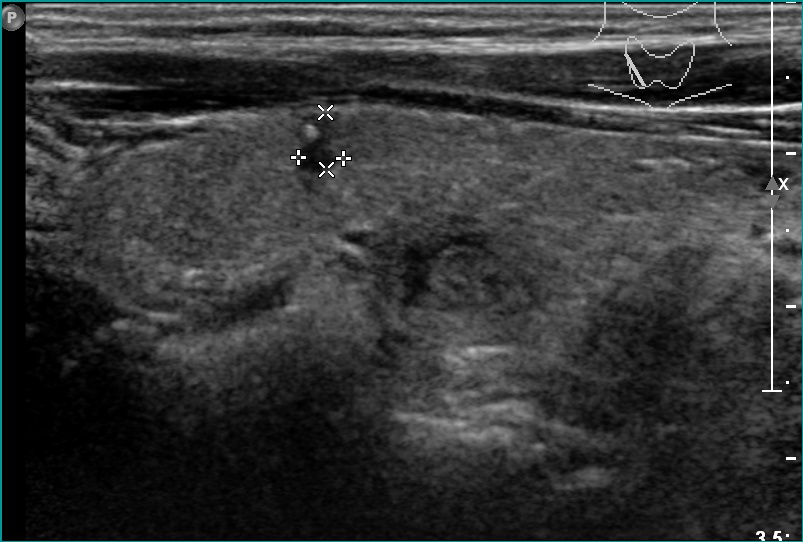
Ultrasound of the thyroid and neck.
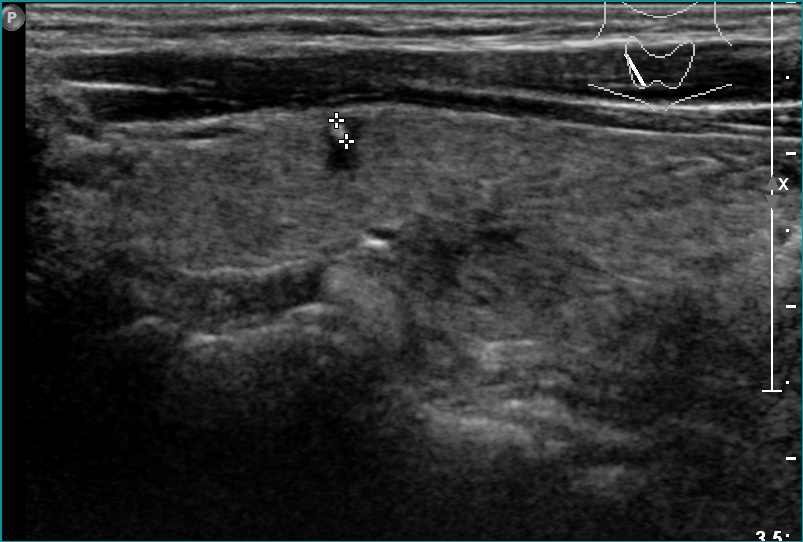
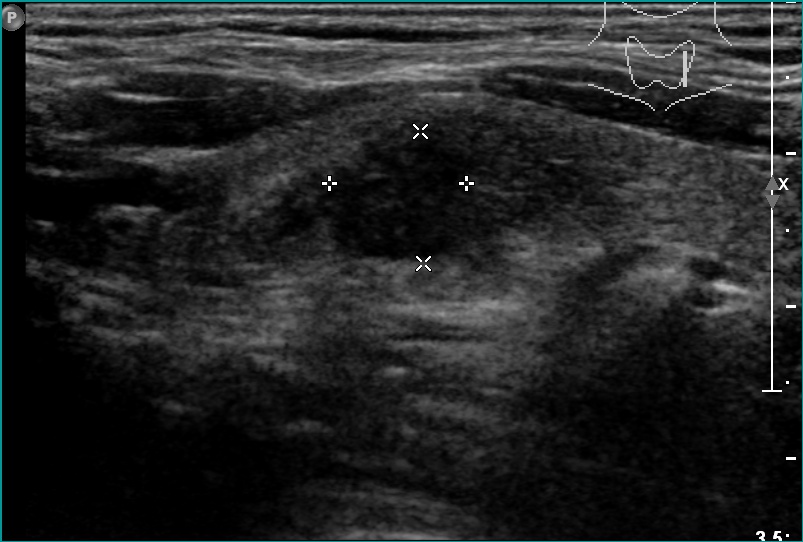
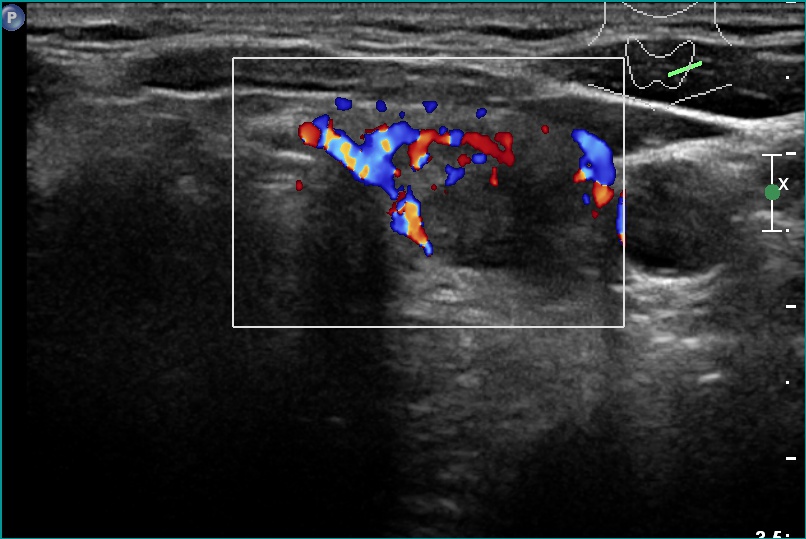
B-mode: images 1, 2 and 3. Colour Doppler: image 4. Longitudinal: image 2. Calipers are placed on images 1, 2 and 3.
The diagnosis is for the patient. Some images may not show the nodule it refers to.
Histology (surgical specimen): malignant.